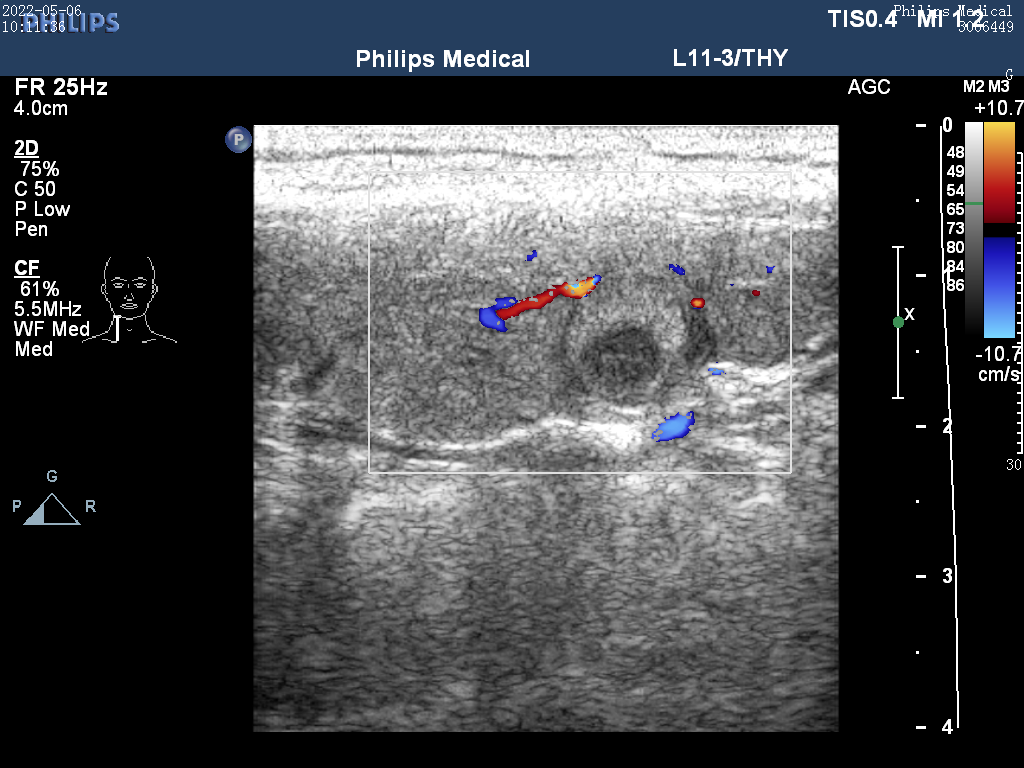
Ultrasound of the thyroid and neck.
Image 1: Colour Doppler.
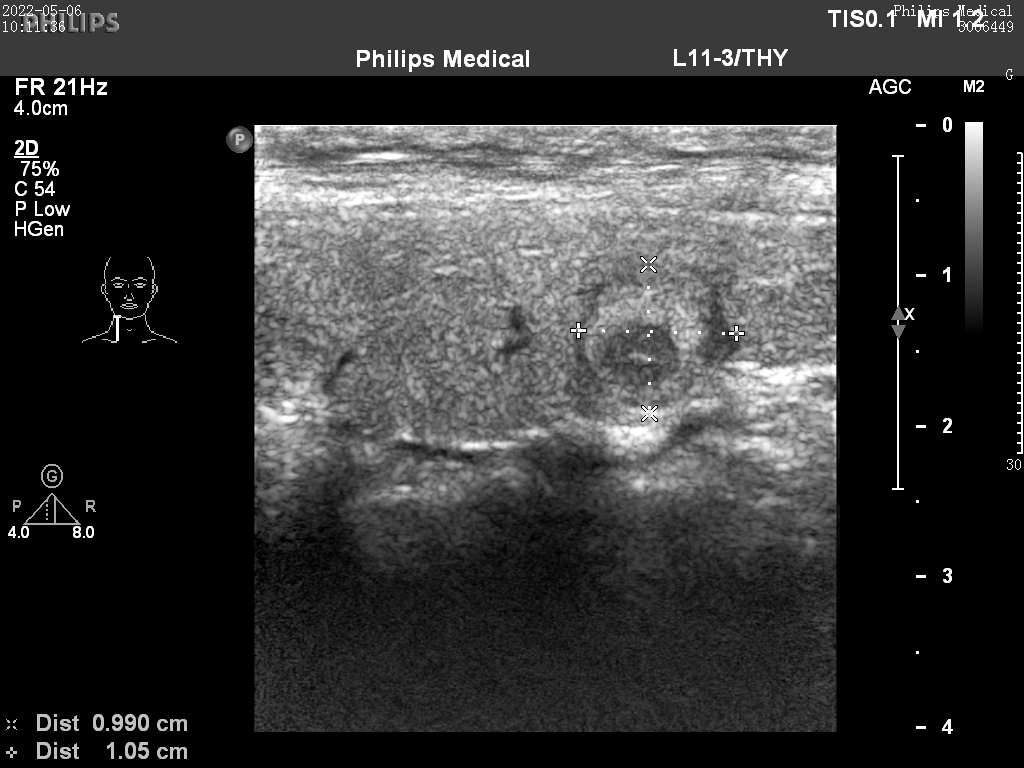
Image 2: B-mode, calipers placed.
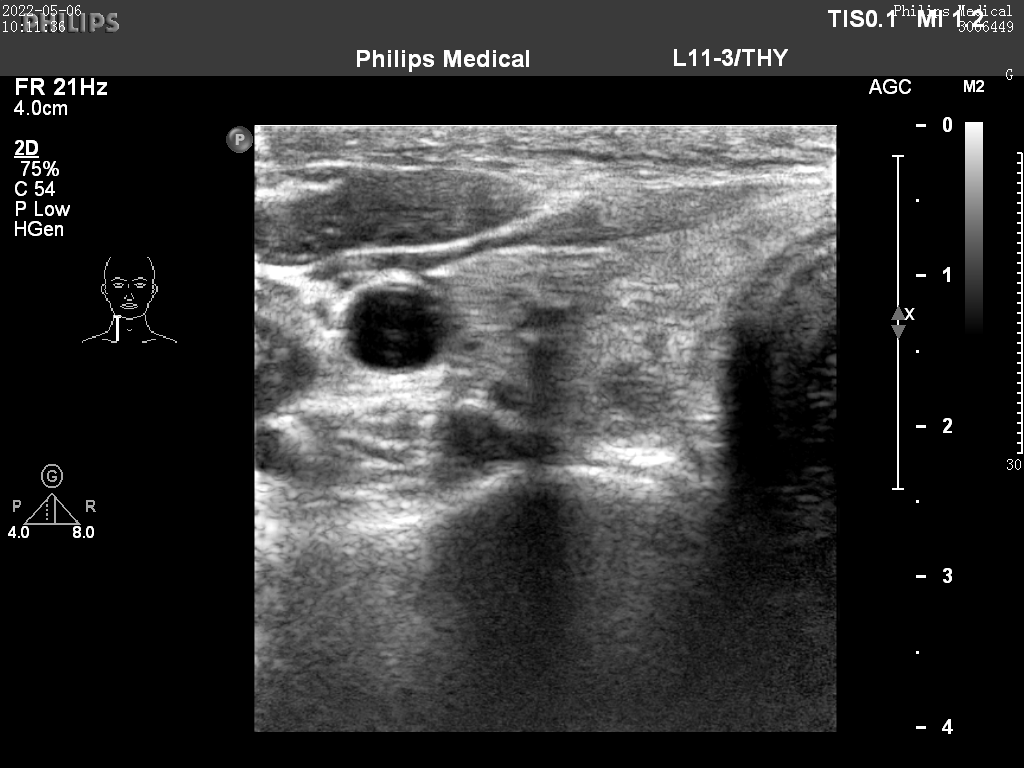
Image 3: B-mode.
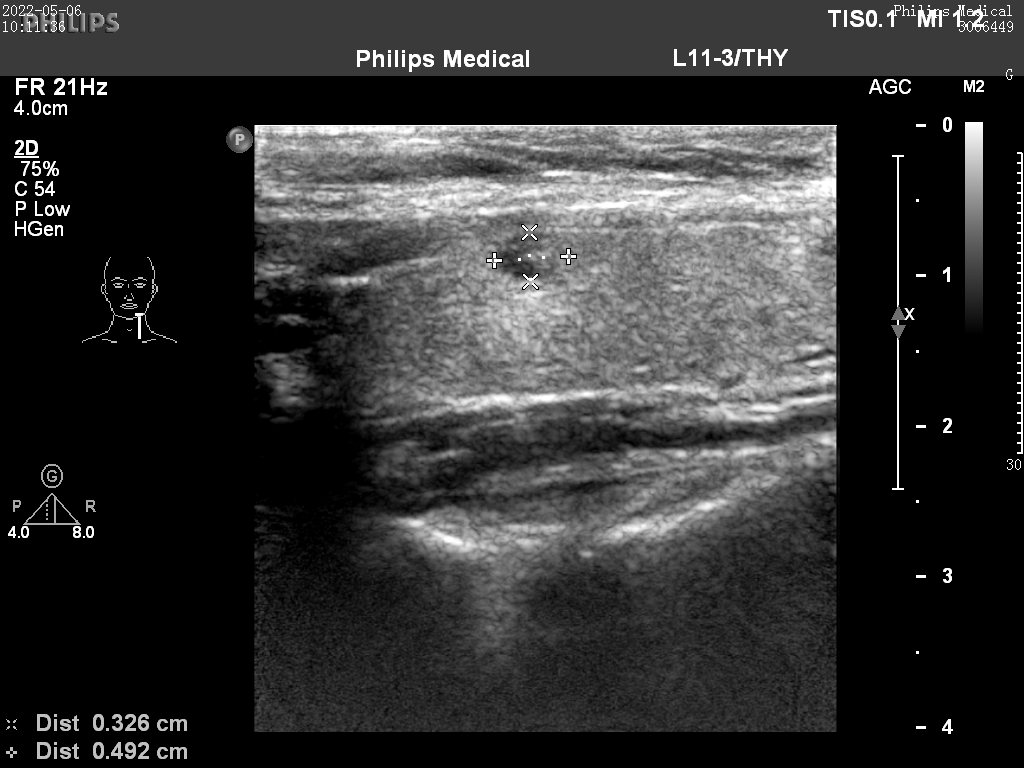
Image 4: B-mode, longitudinal, calipers placed.
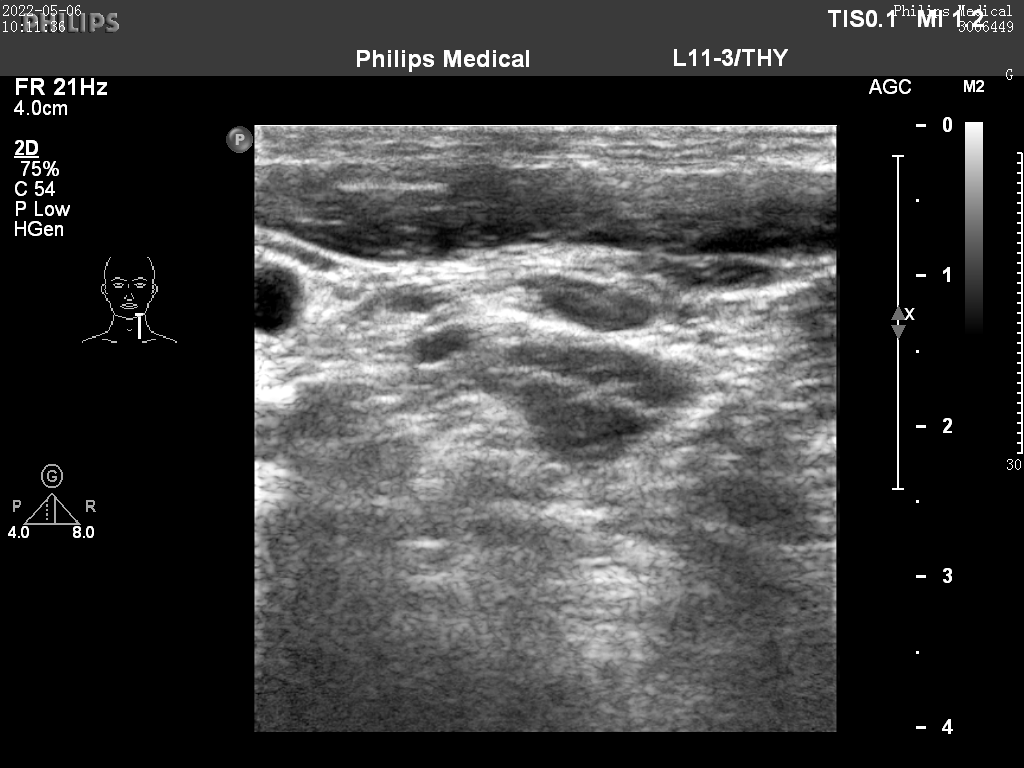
Image 5: B-mode.
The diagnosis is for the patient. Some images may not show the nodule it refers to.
Pathology outcome: malignant.